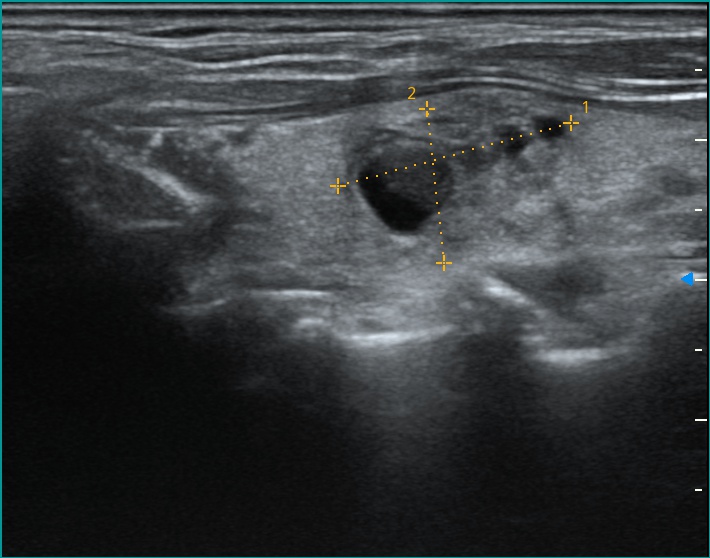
Ultrasound of the thyroid and neck.
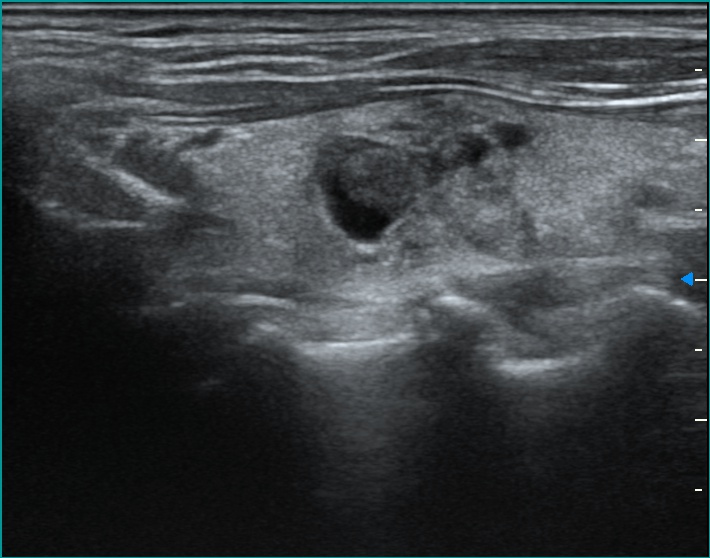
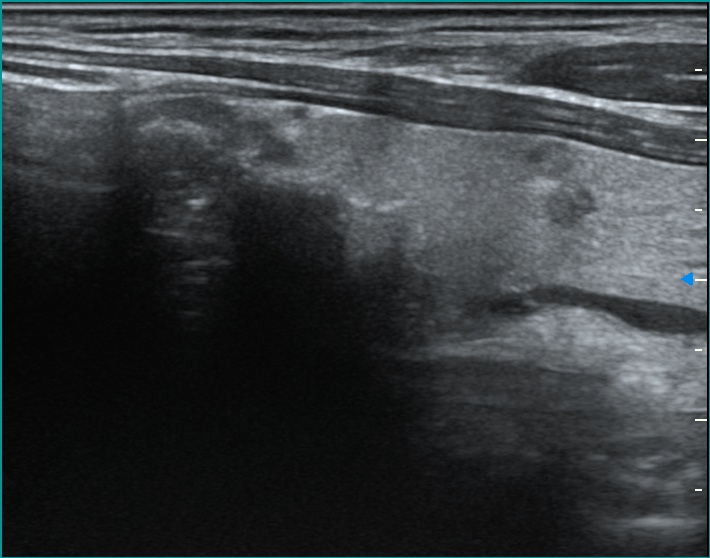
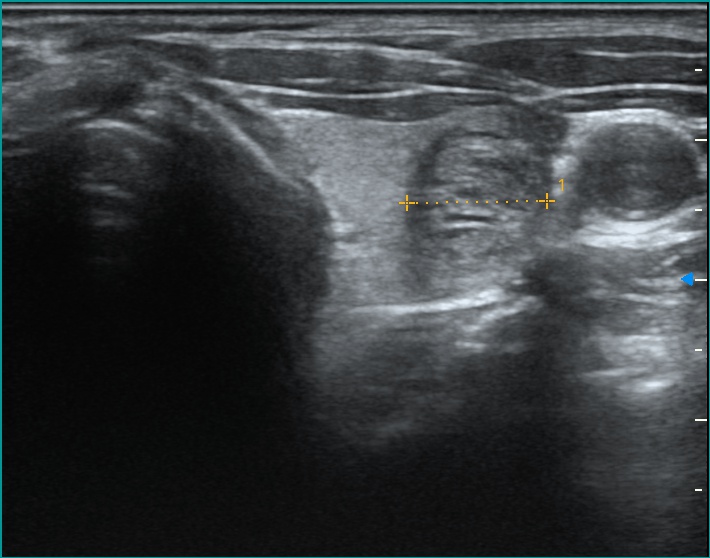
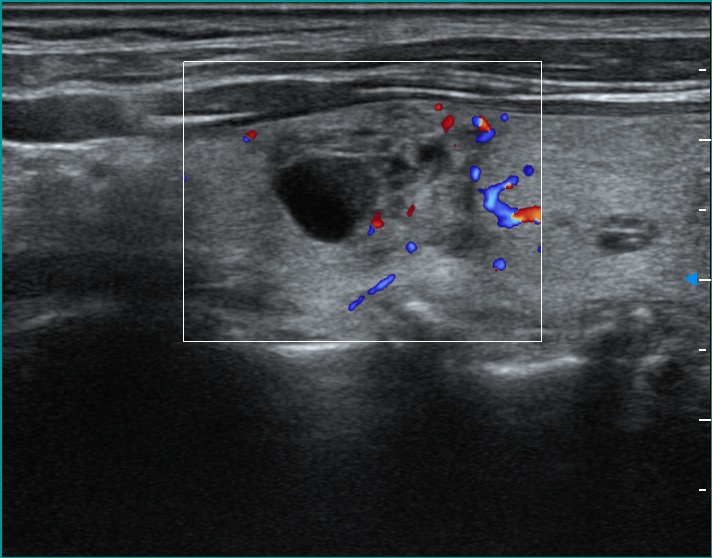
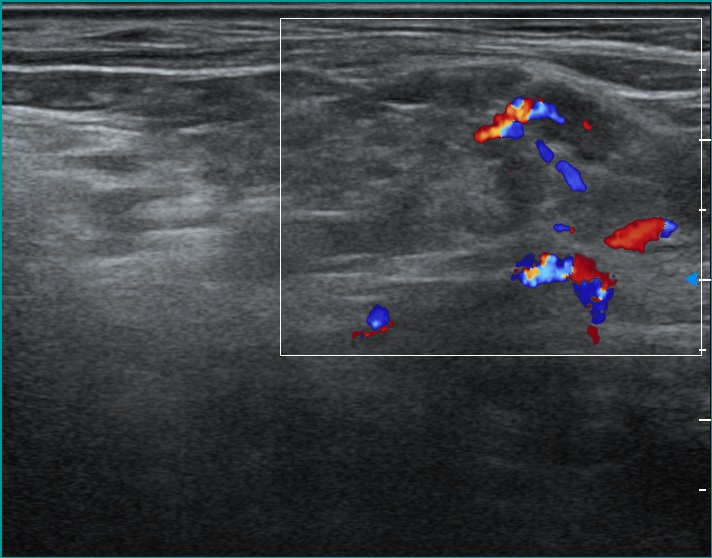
B-mode: images 1, 2, 3 and 4. Colour flow Doppler: images 5 and 6. Transverse: image 4. Calipers on images 1 and 4.
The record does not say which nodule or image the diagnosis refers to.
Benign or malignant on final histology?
Pathology after thyroid surgery: malignant.